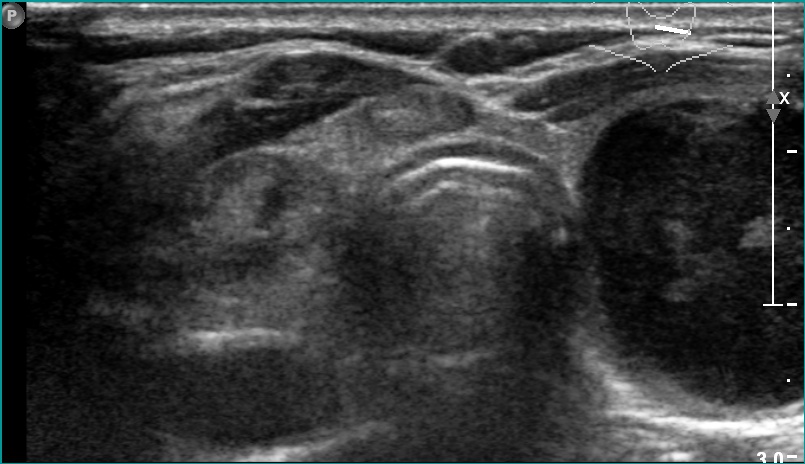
Neck ultrasound for thyroid disease.
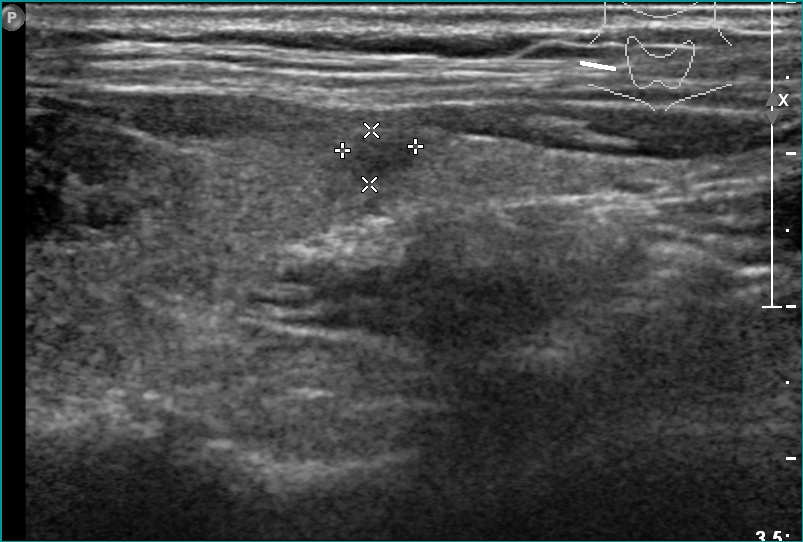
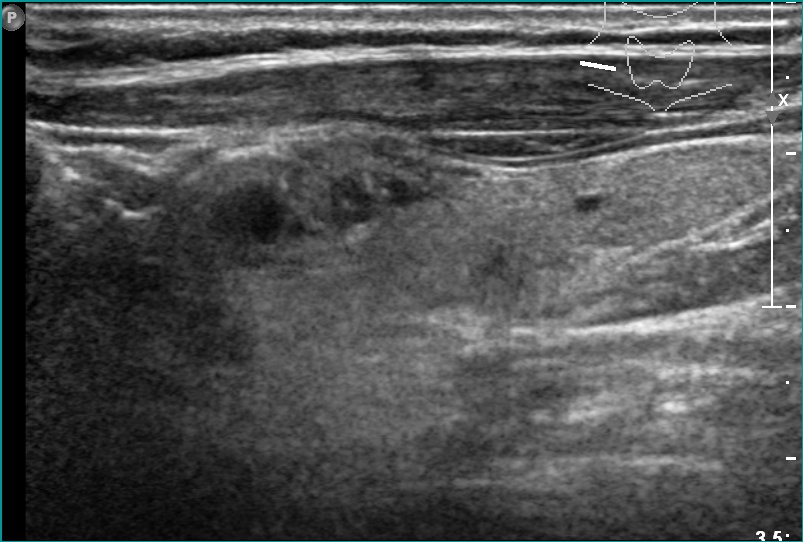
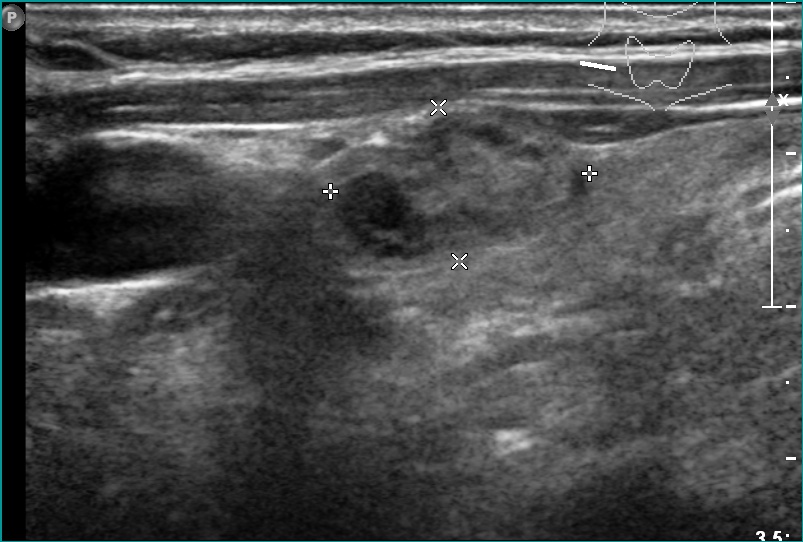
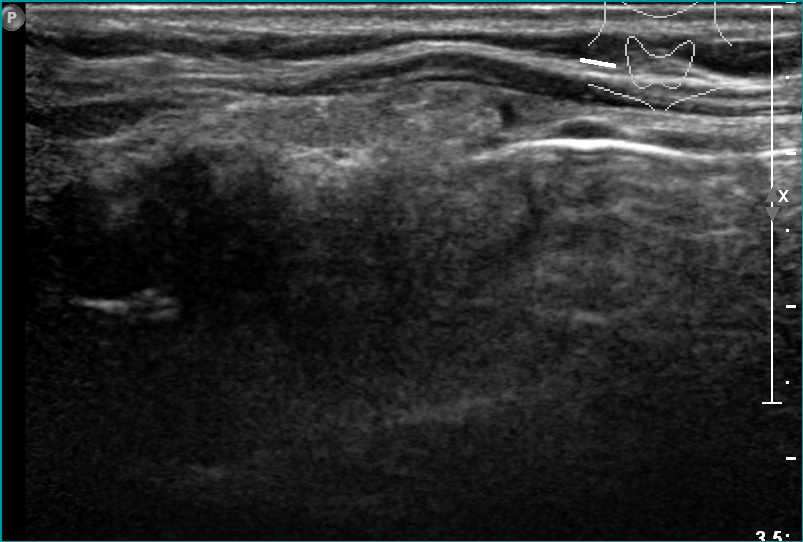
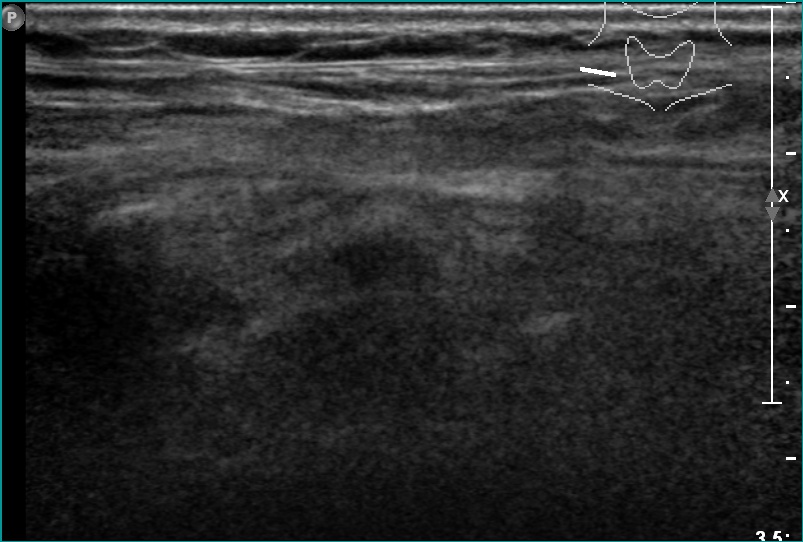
Grey-scale: all images. Calipers on images 2 and 4.
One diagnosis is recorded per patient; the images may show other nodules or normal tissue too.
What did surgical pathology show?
Surgical histology: benign.